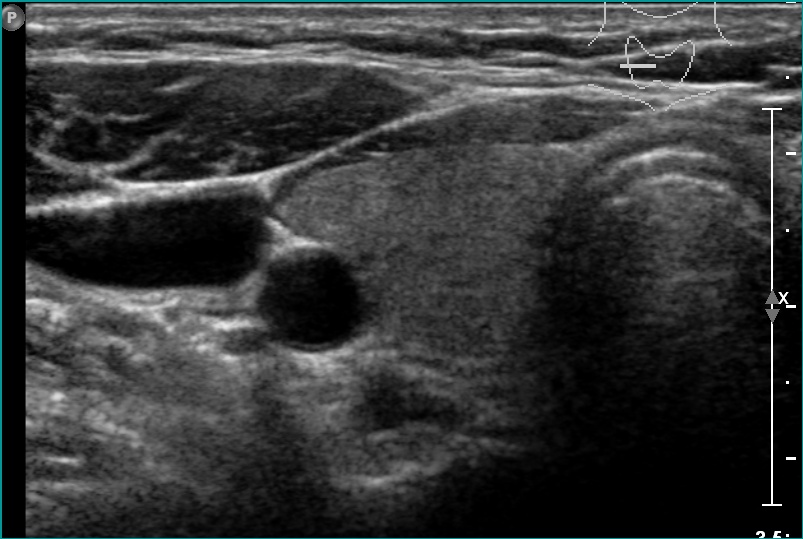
Neck ultrasound for thyroid disease.
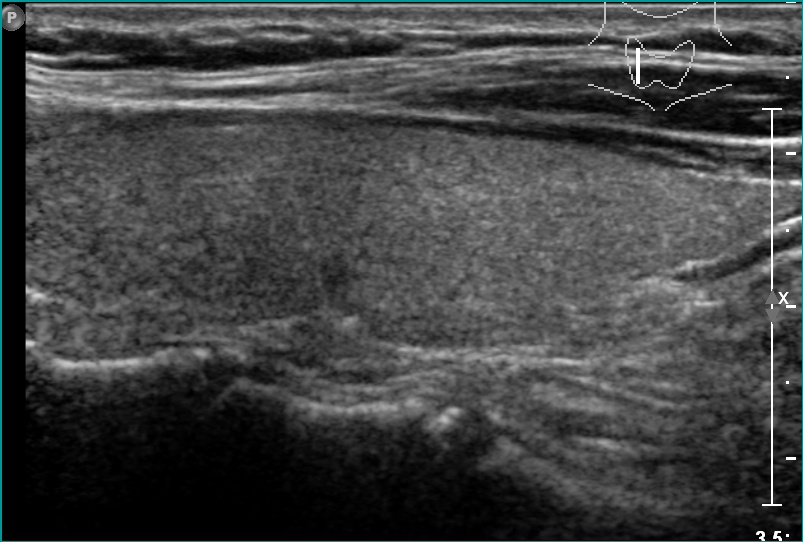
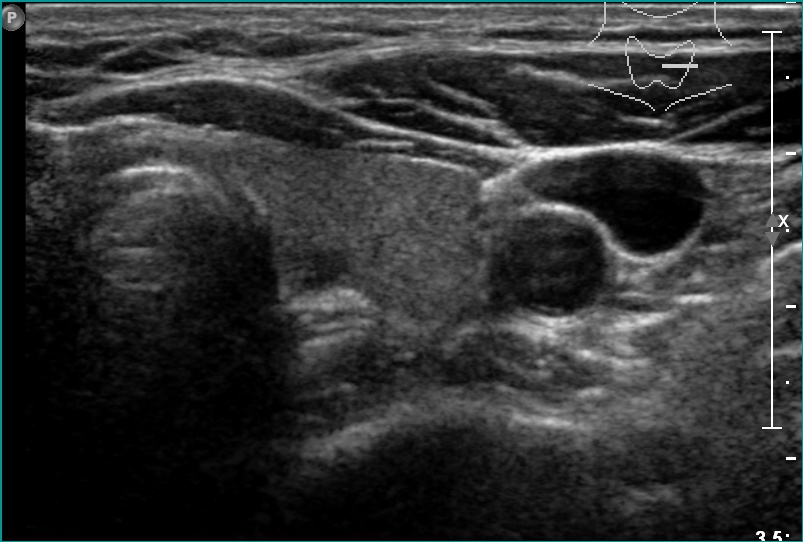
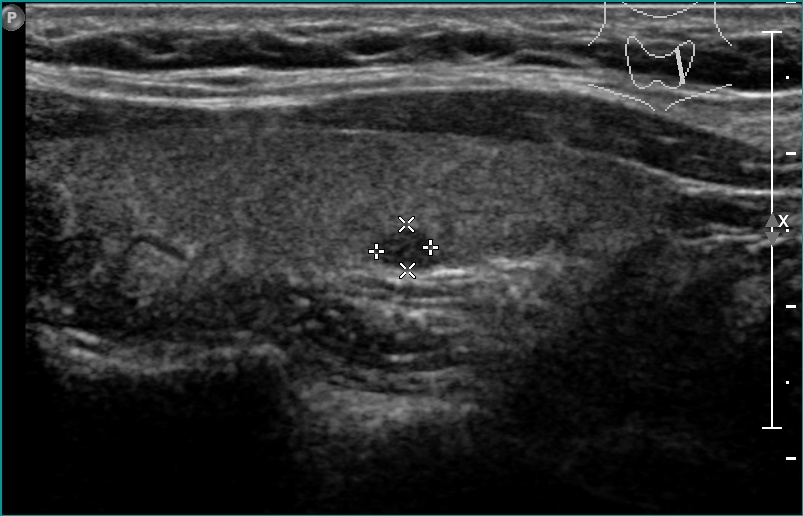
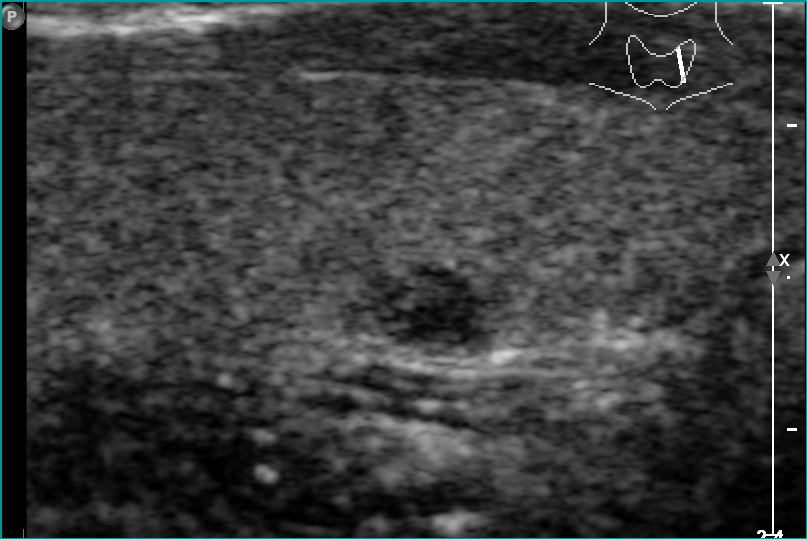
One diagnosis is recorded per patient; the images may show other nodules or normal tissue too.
{"images": [{"image": 1, "mode": "B-mode", "plane": "transverse", "calipers": false}, {"image": 2, "mode": "B-mode", "plane": "longitudinal", "calipers": false}, {"image": 3, "mode": "B-mode", "plane": "transverse", "calipers": false}, {"image": 4, "mode": "B-mode", "plane": "longitudinal", "calipers": true}, {"image": 5, "mode": "B-mode", "plane": "longitudinal", "calipers": false}], "surgical_pathology": "benign"}